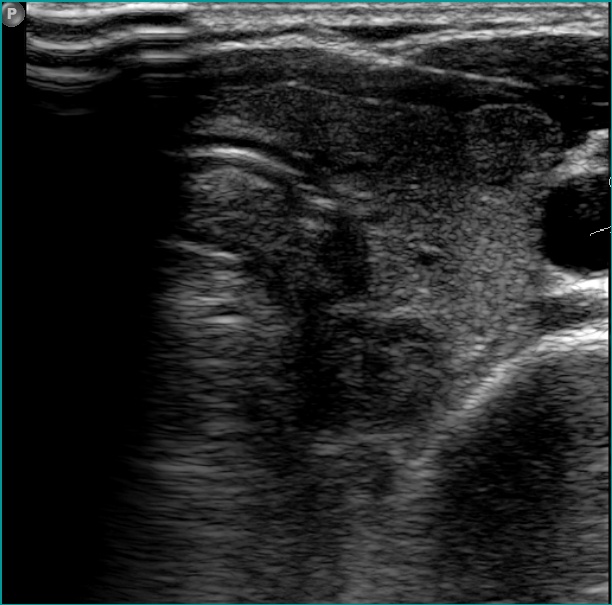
Thyroid ultrasound examination.
Image 1: Grey-scale, transverse.
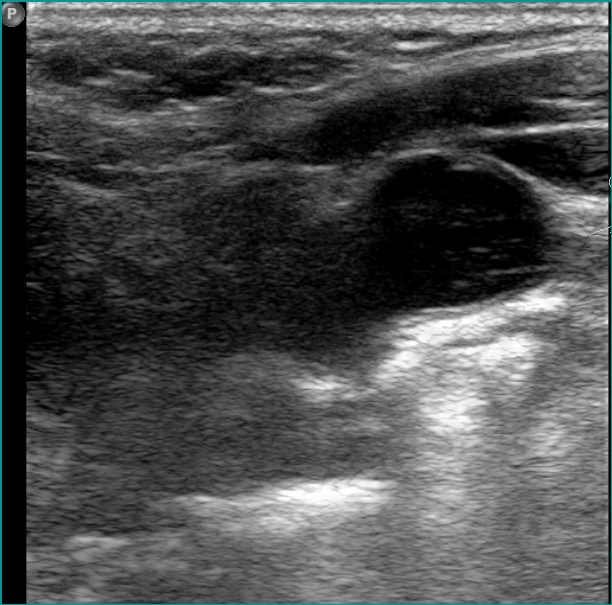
Image 2: Grey-scale.
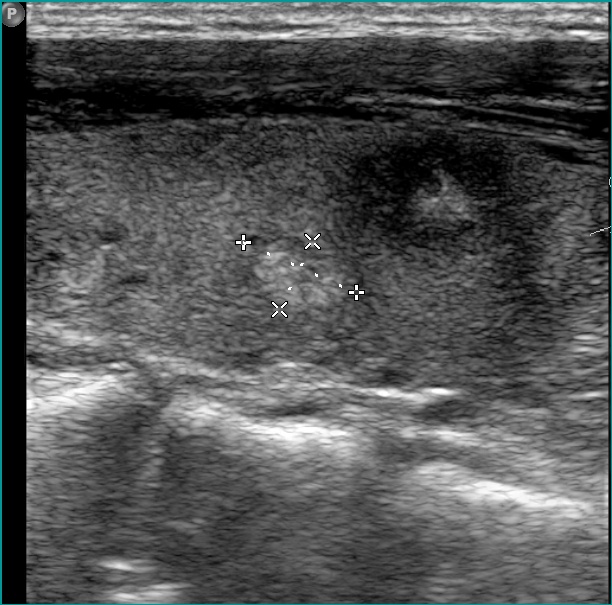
Image 3: Grey-scale, longitudinal, with calipers.
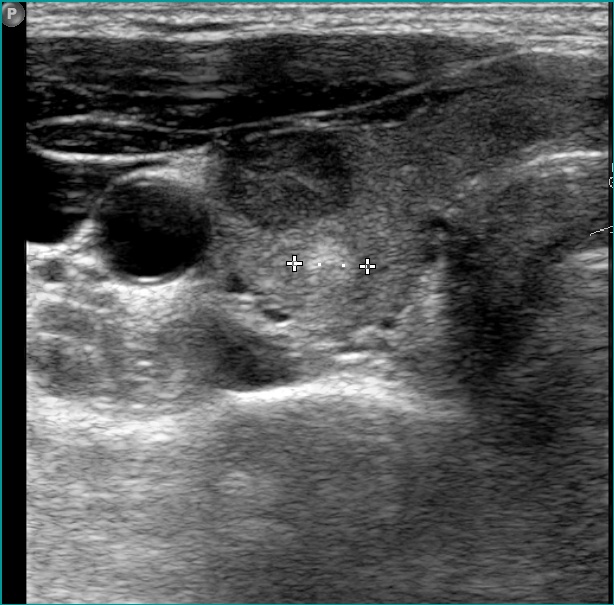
Image 4: Grey-scale, transverse, with calipers.
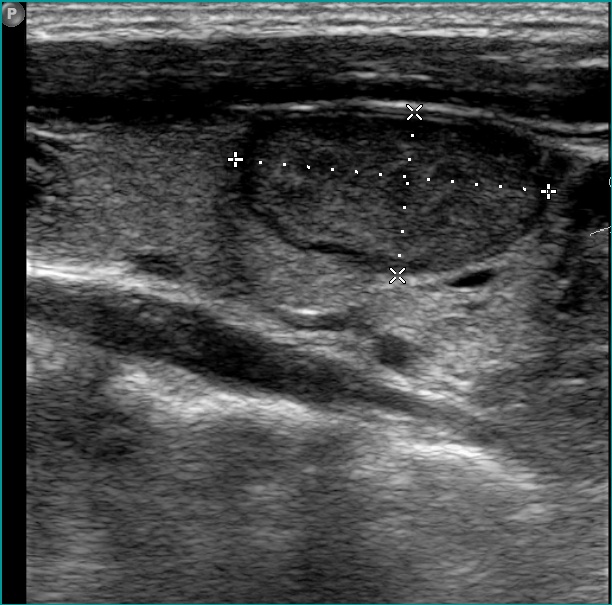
Image 5: Grey-scale, longitudinal, with calipers.
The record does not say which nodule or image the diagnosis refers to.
Postoperative pathology: benign.